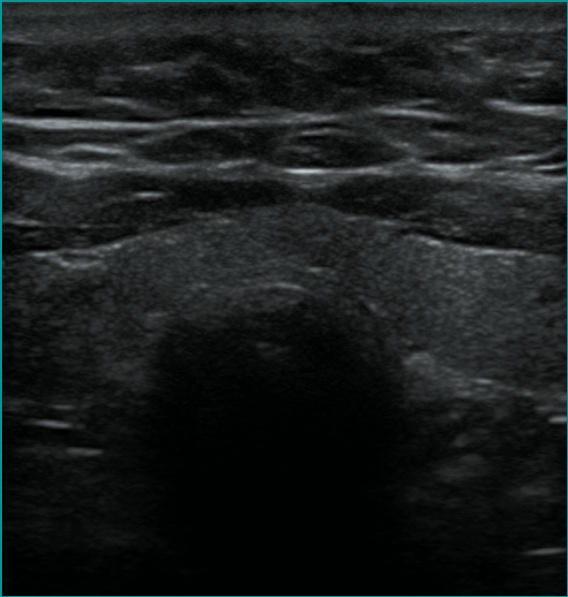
Thyroid ultrasound examination.
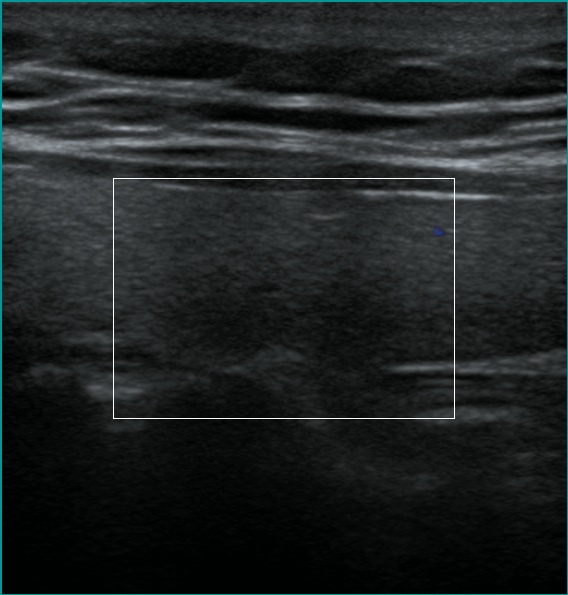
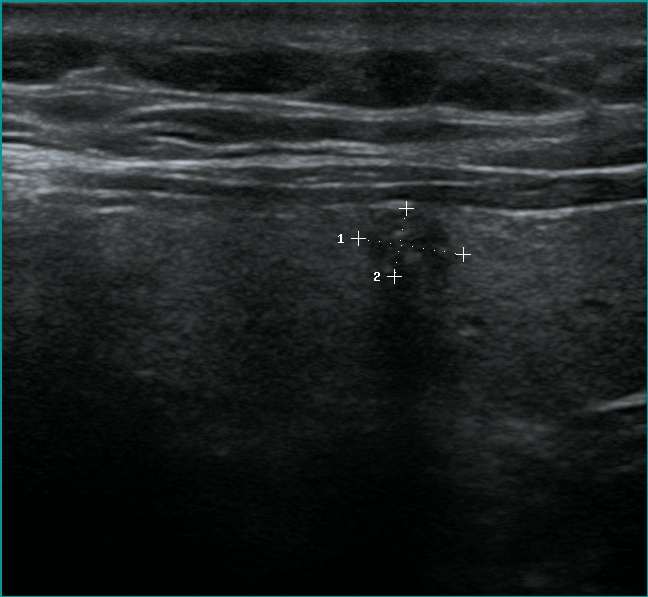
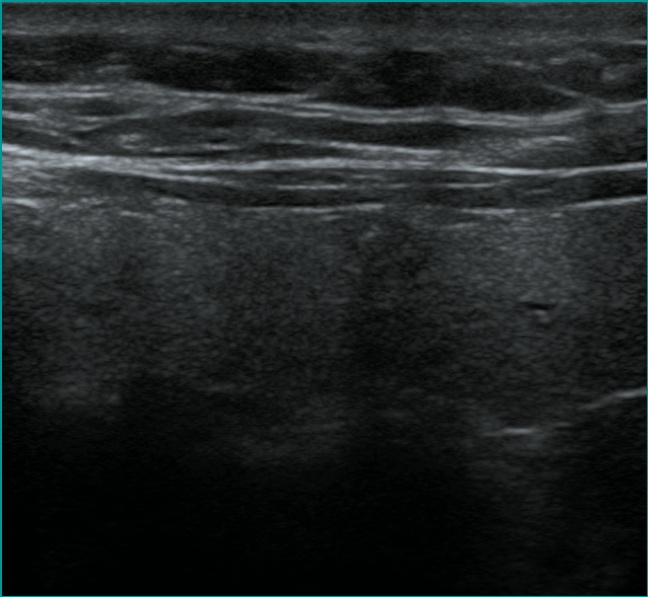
Grey-scale: images 1, 3 and 4. Doppler: image 2. Calipers on image 3.
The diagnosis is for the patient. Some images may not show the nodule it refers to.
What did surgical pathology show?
Surgical histology: malignant.